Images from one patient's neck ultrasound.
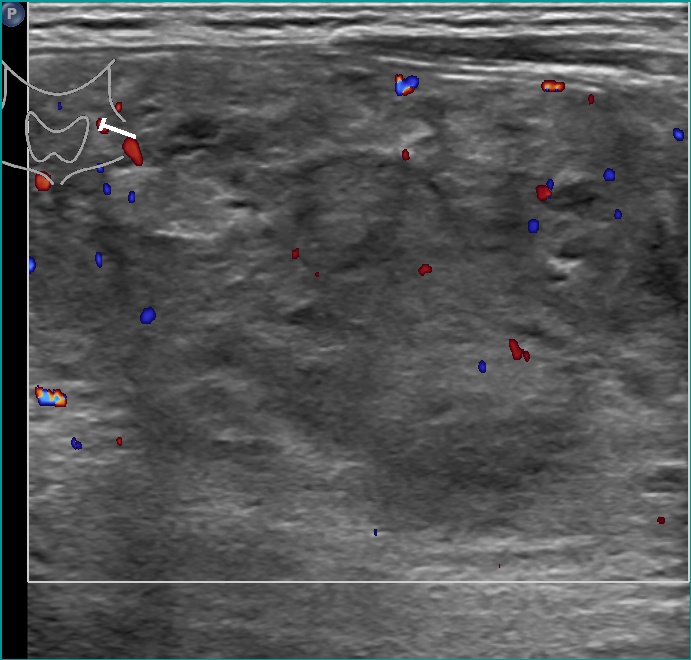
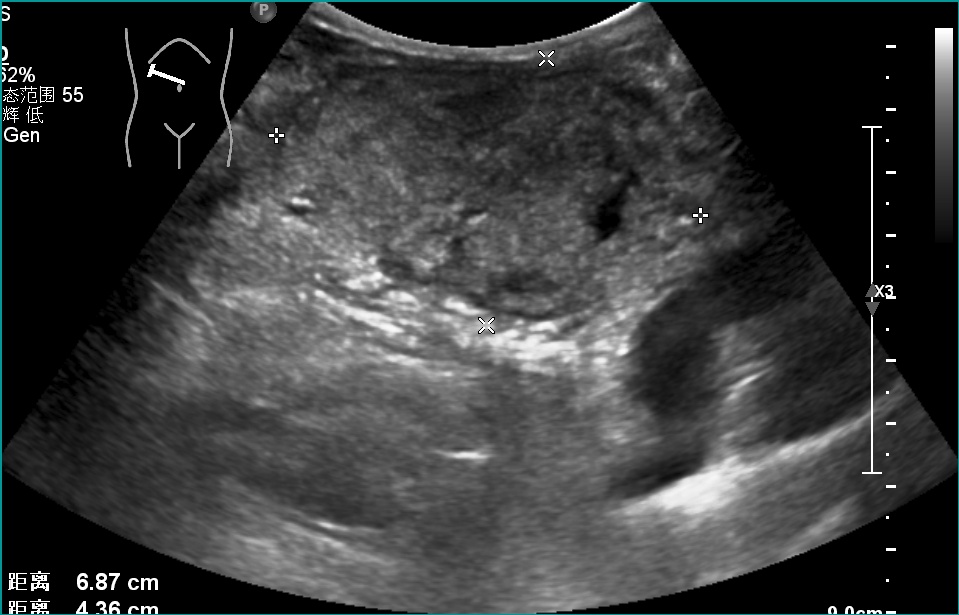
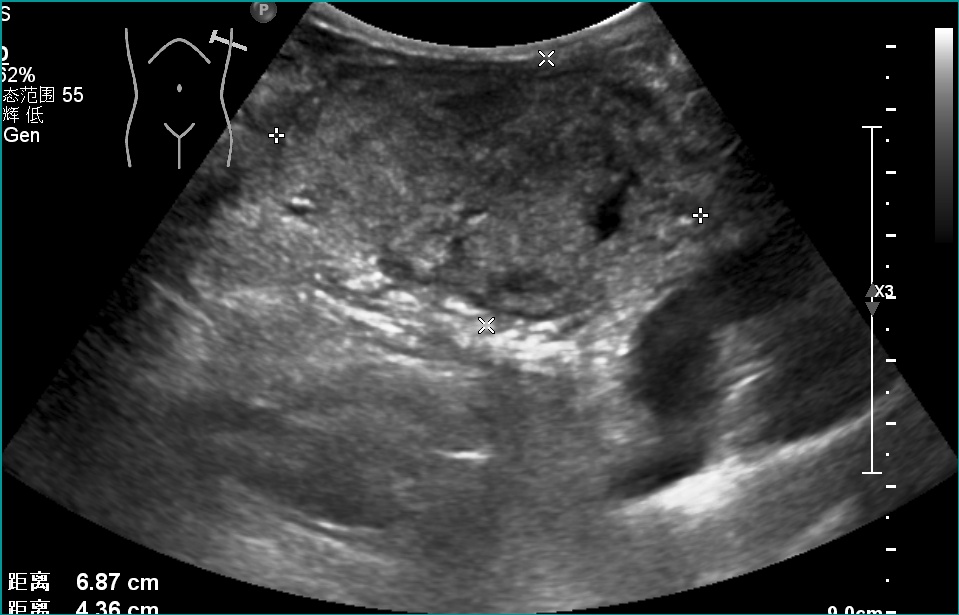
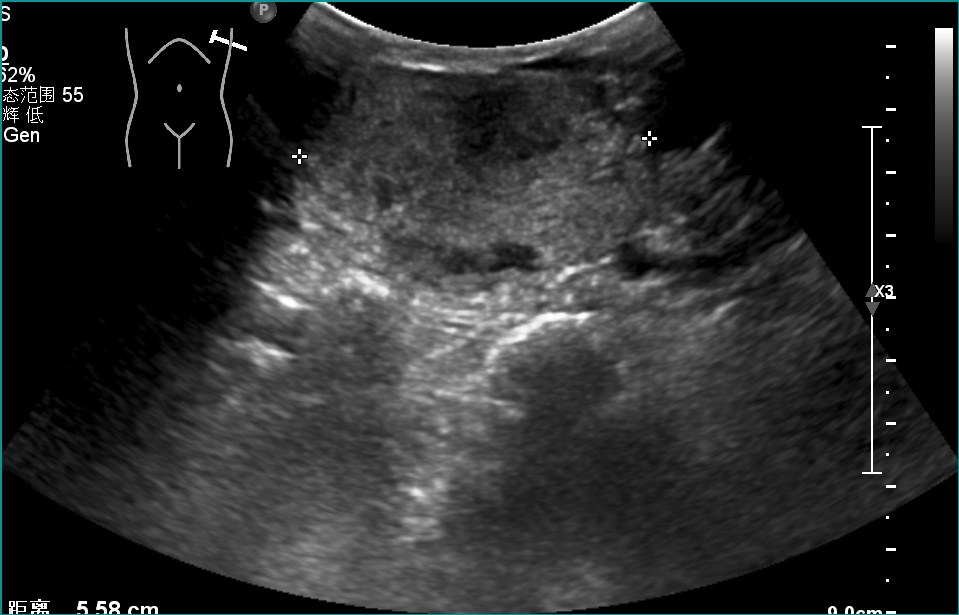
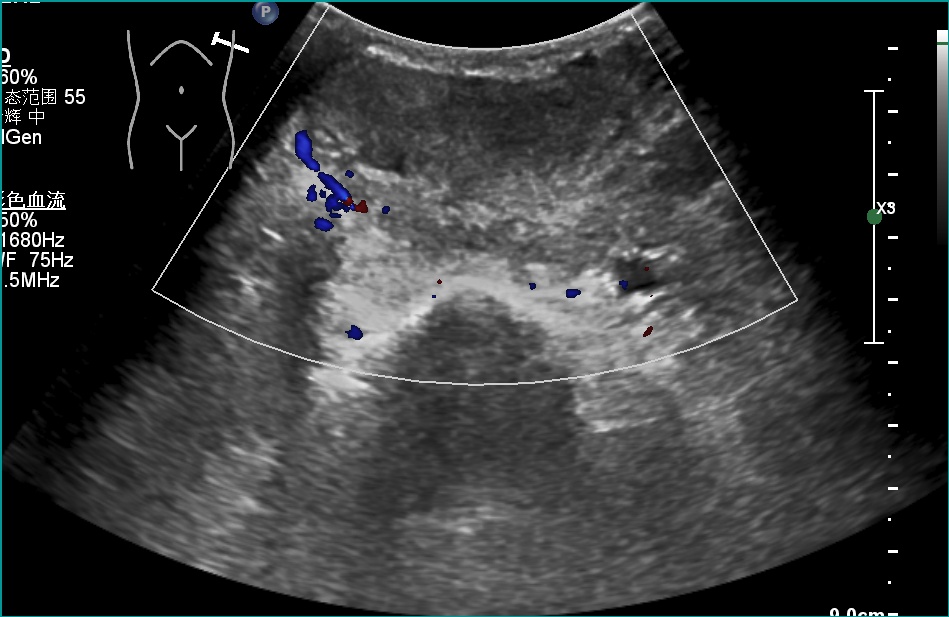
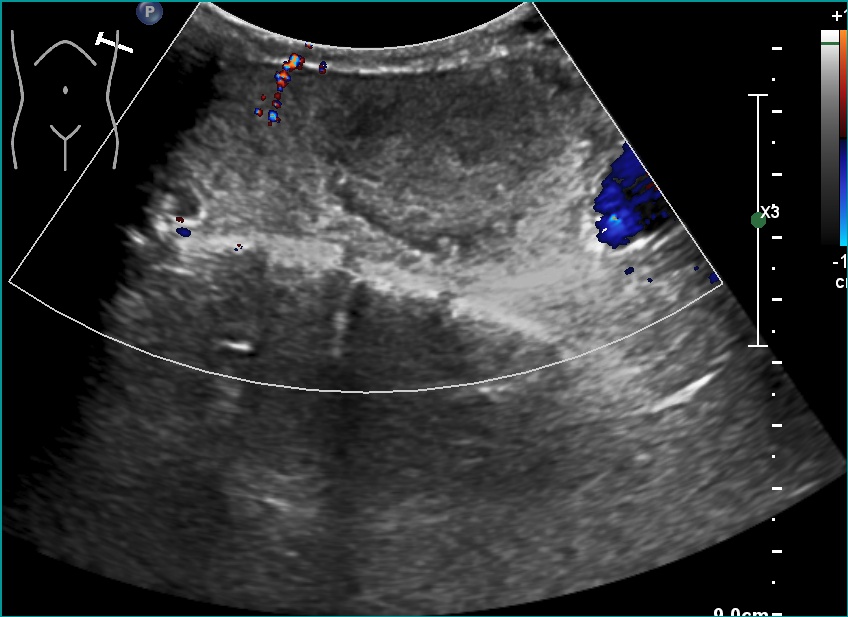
B-mode: images 2, 3 and 4. Colour flow Doppler: images 1 and 6. Doppler mode: image 5. Calipers are placed on images 2, 3 and 4.
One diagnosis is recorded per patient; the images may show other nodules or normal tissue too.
The patient had thyroid surgery, and histology showed benign disease.